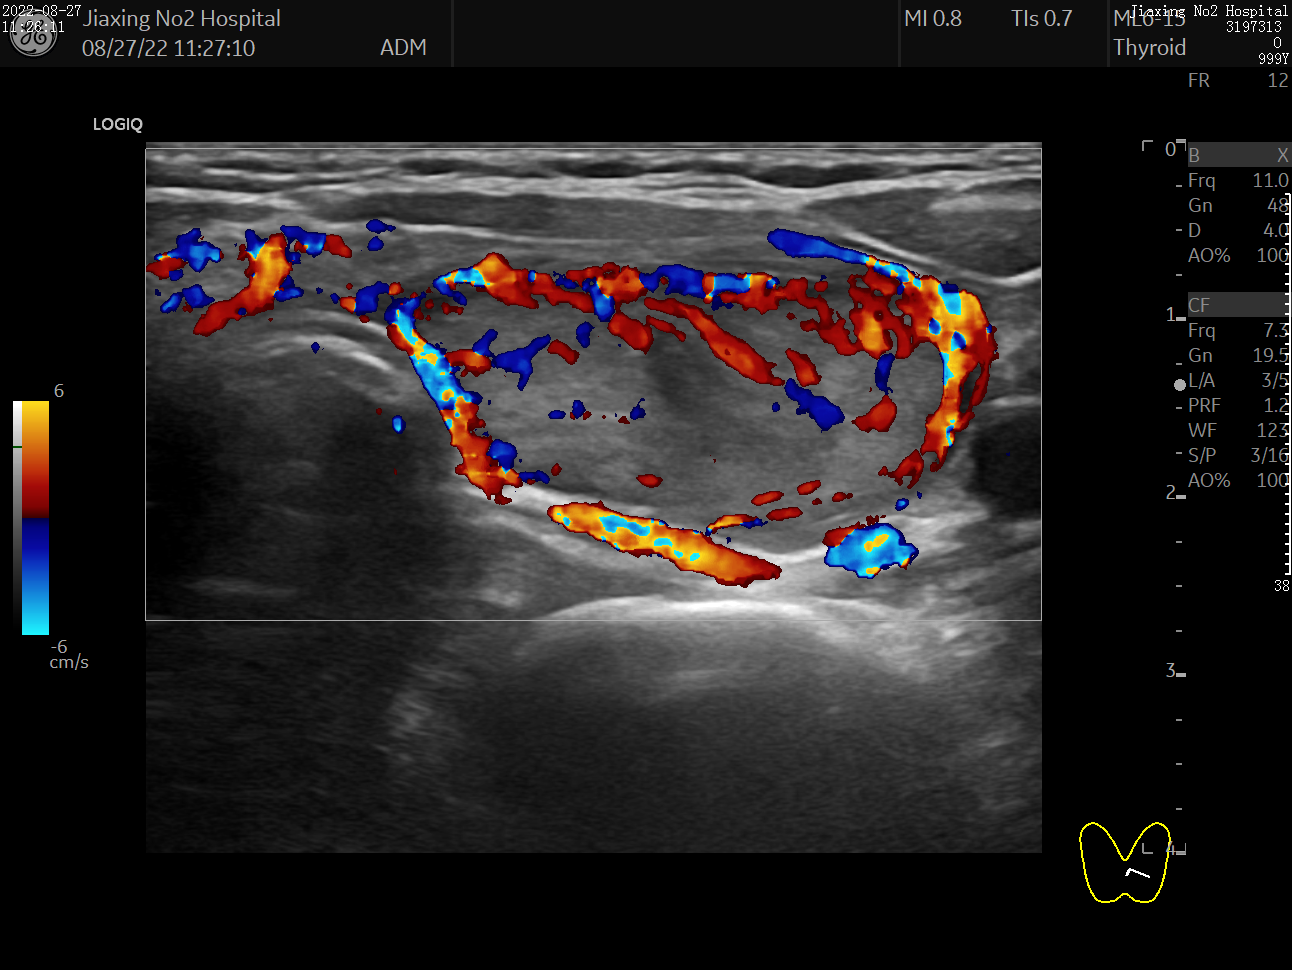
Thyroid ultrasound examination, with neck views.
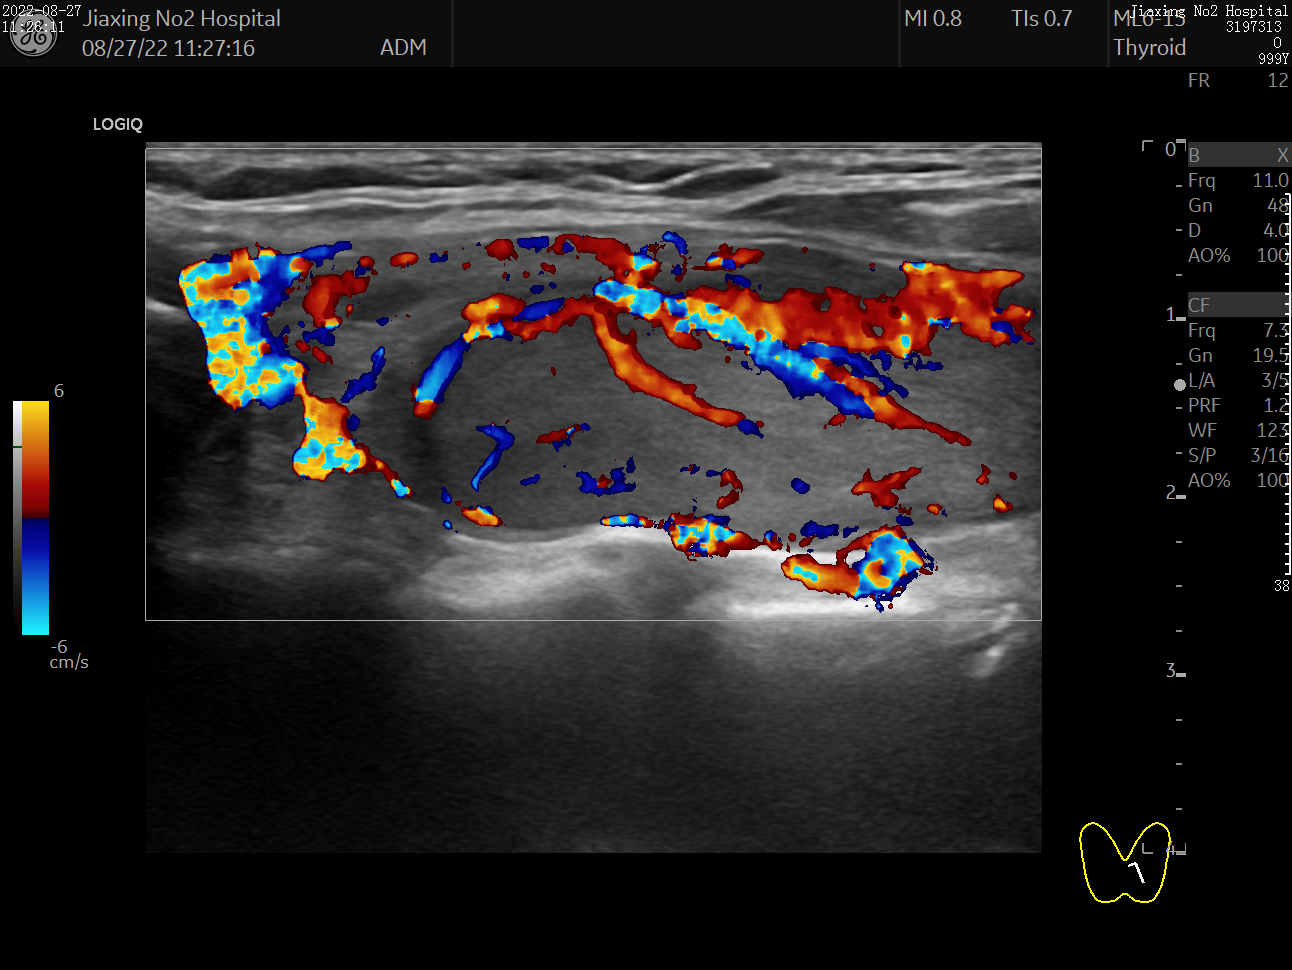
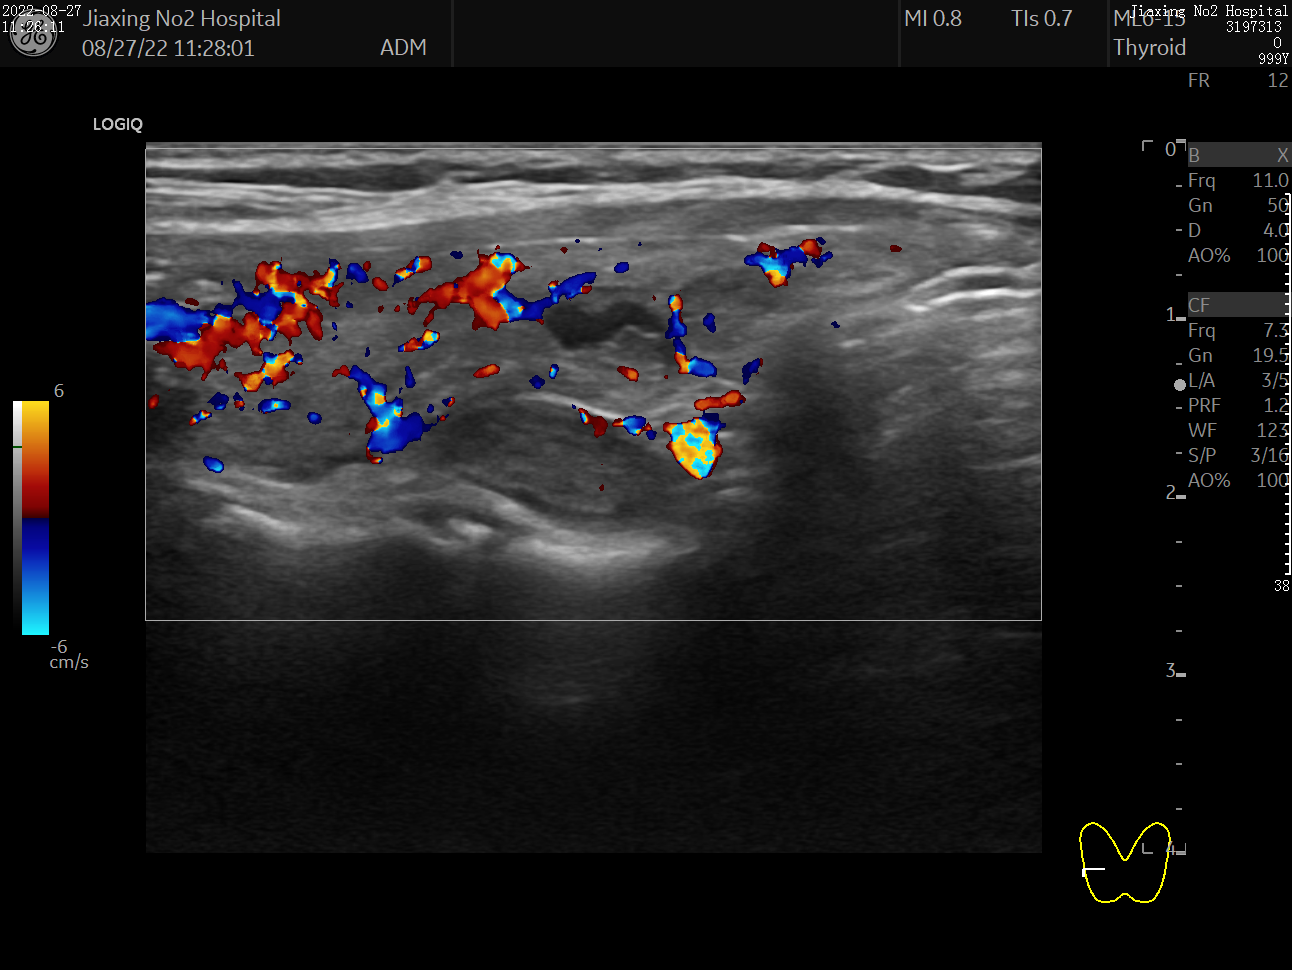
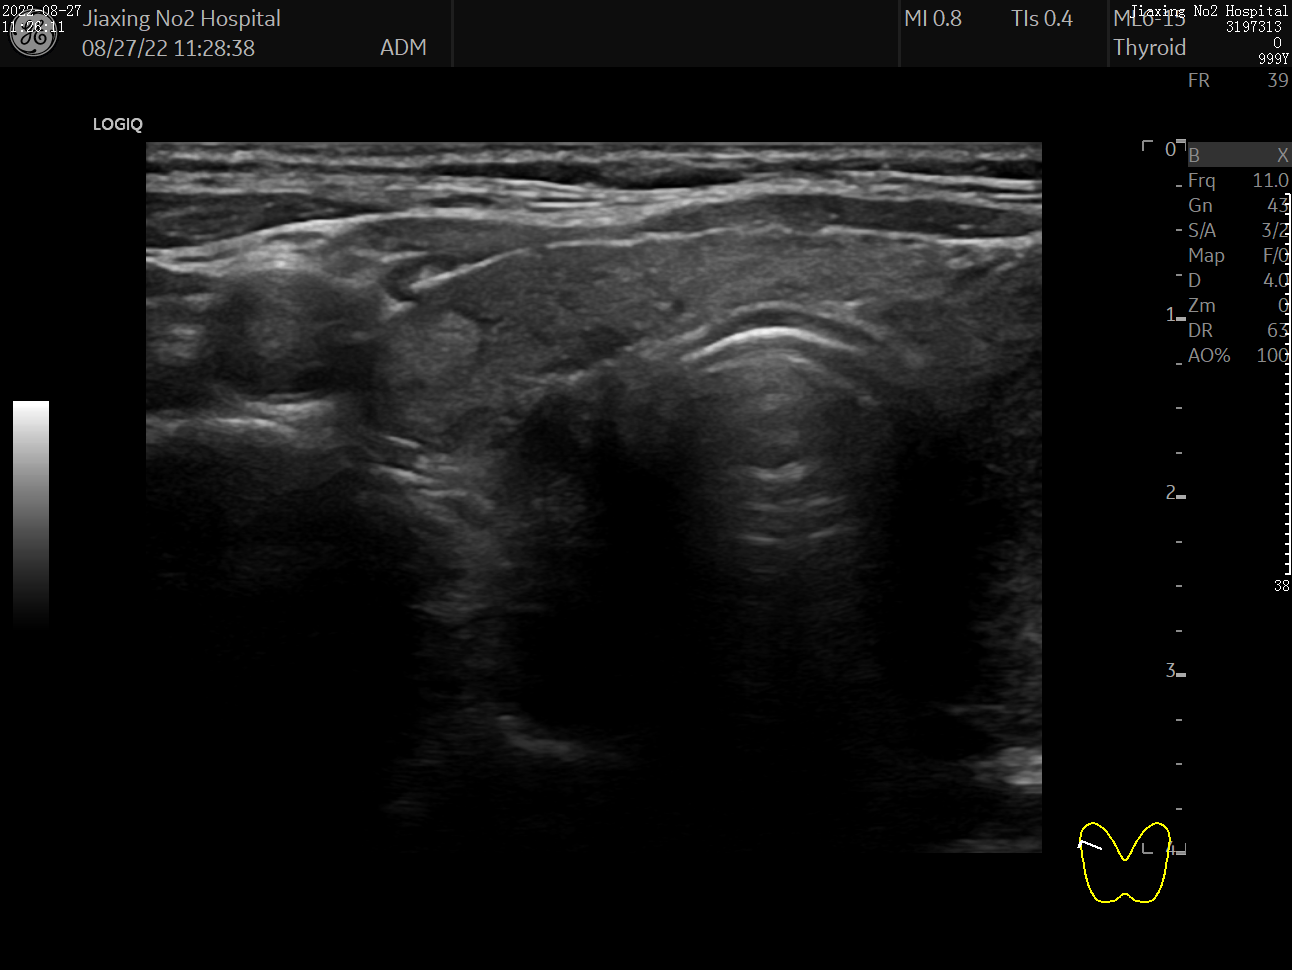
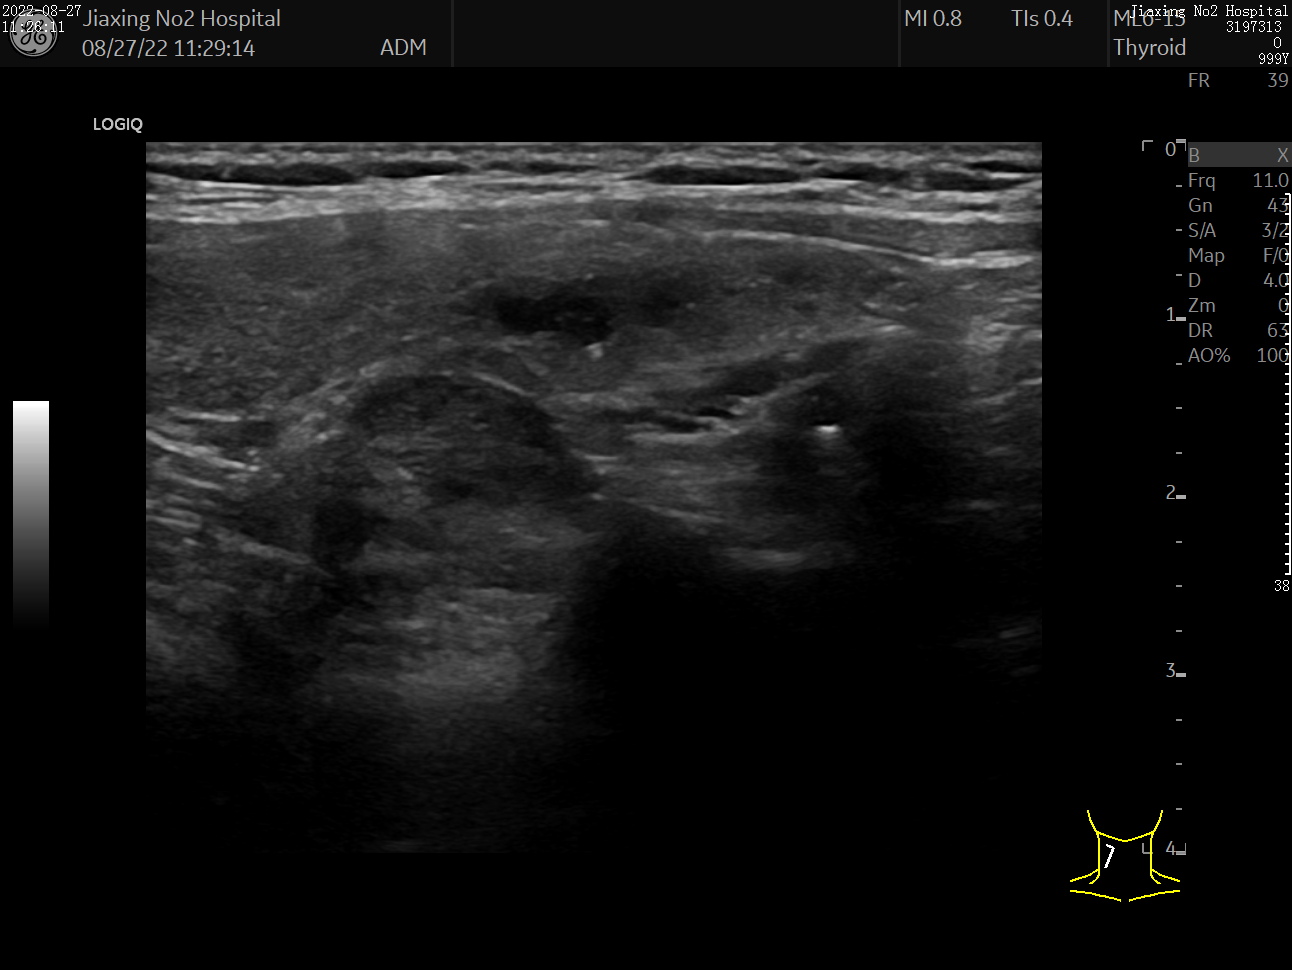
Grey-scale: images 4 and 5. Colour Doppler: images 1, 2 and 3. Transverse: image 4. Longitudinal: image 2. No calipers are shown.
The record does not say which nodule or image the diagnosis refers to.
Pathology outcome: benign.